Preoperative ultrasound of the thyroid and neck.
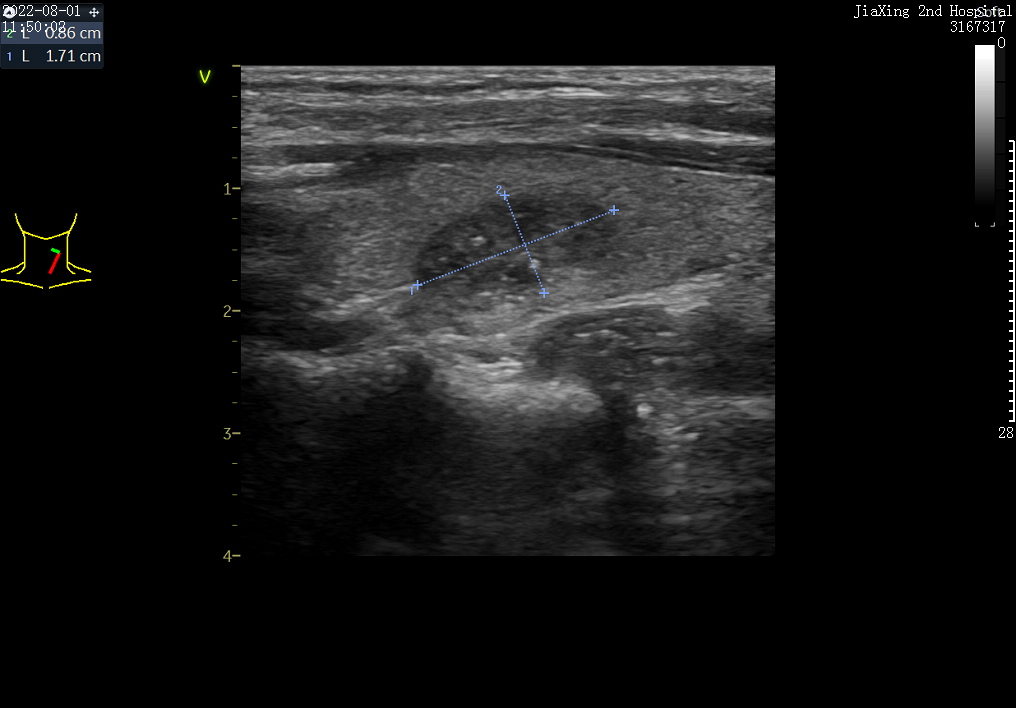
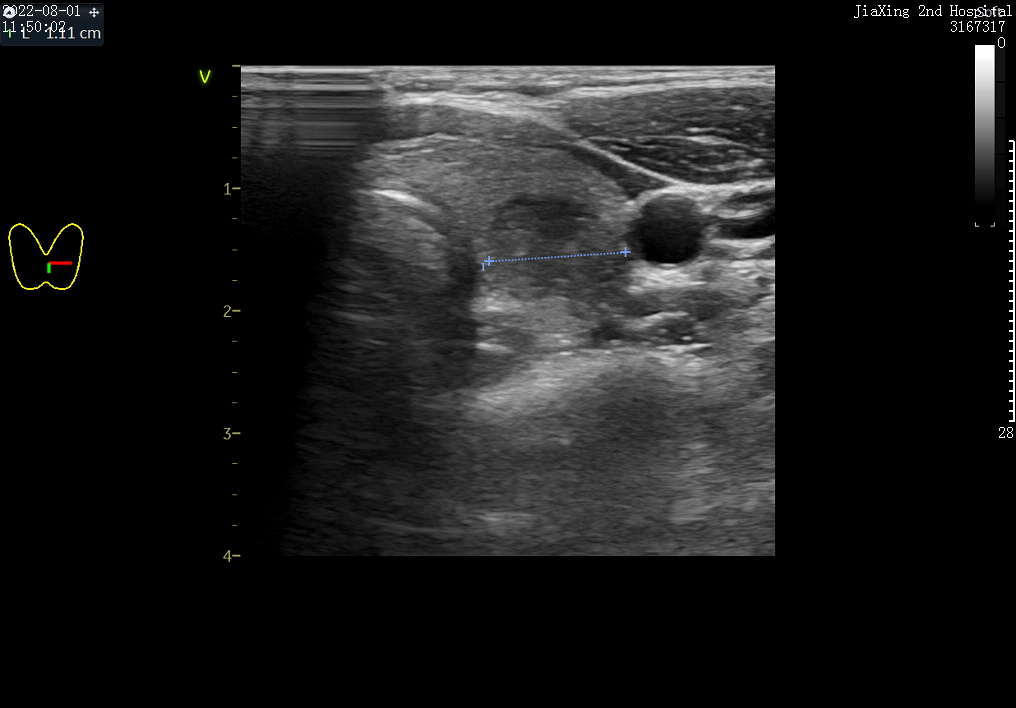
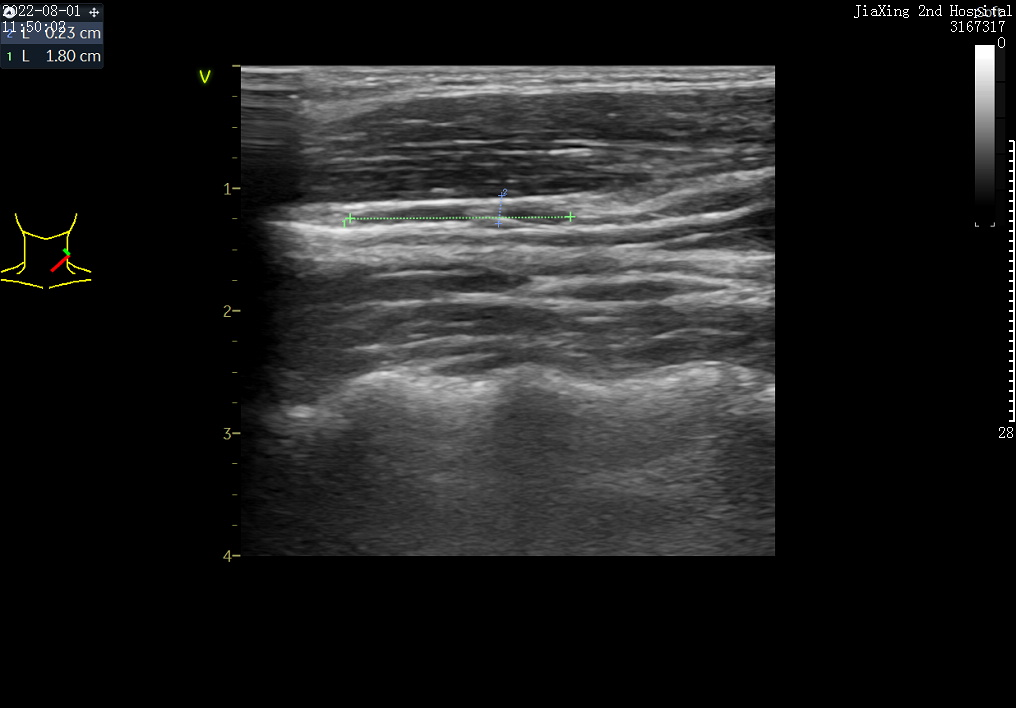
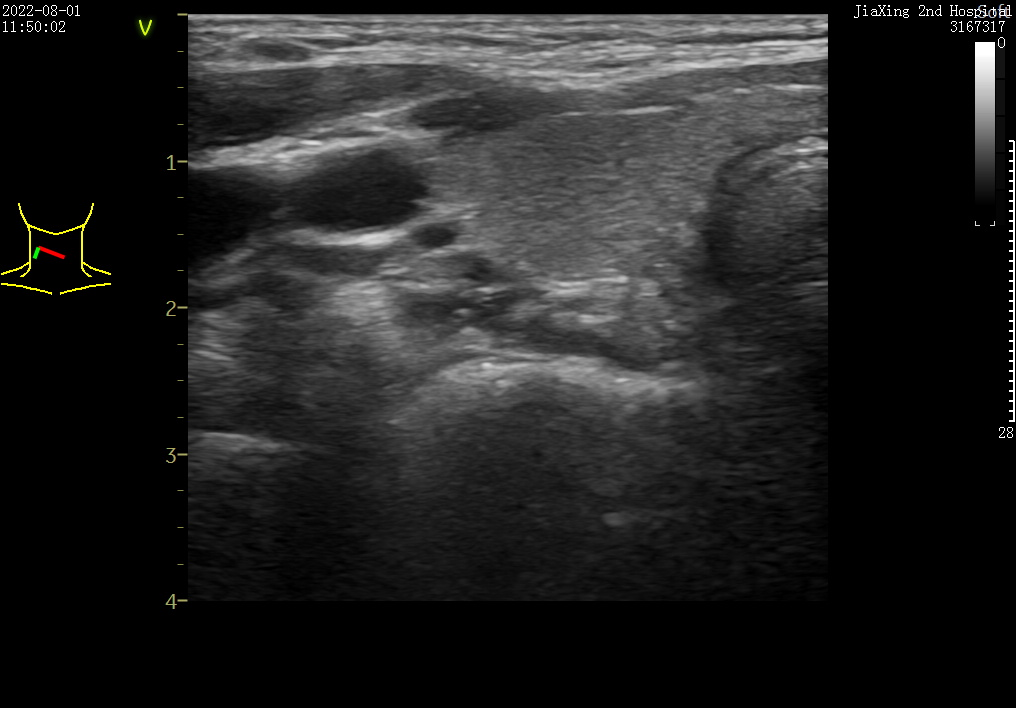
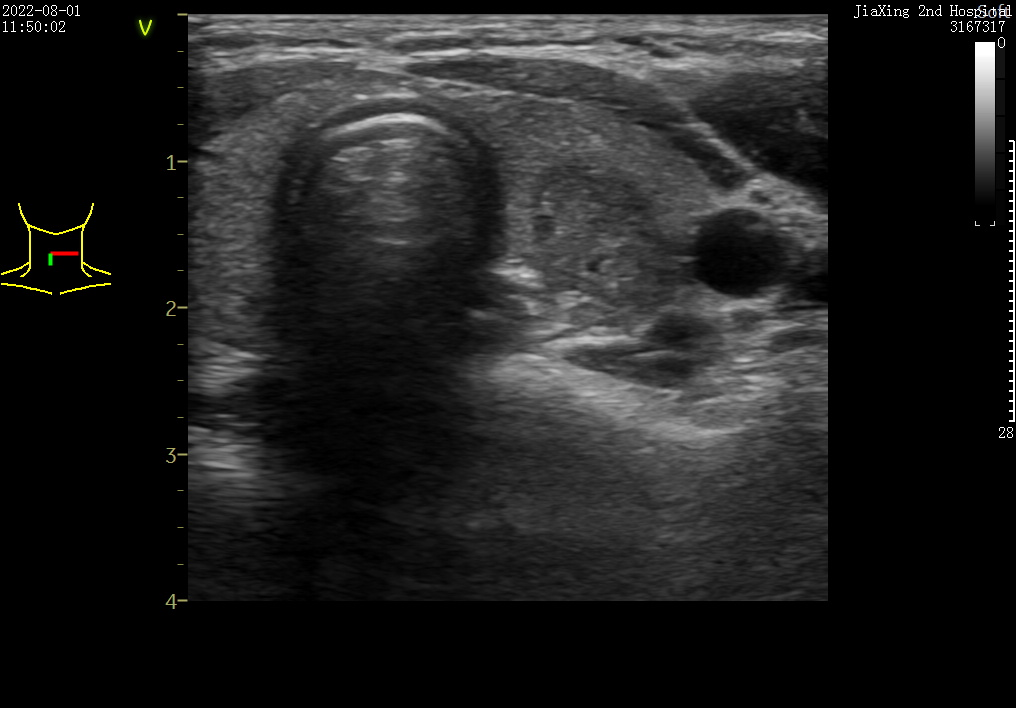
Grey-scale: all images. Transverse: images 2 and 5. Longitudinal: image 1. Calipers on images 1, 2 and 3.
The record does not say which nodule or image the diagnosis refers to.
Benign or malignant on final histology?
Final histological diagnosis after thyroidectomy: malignant.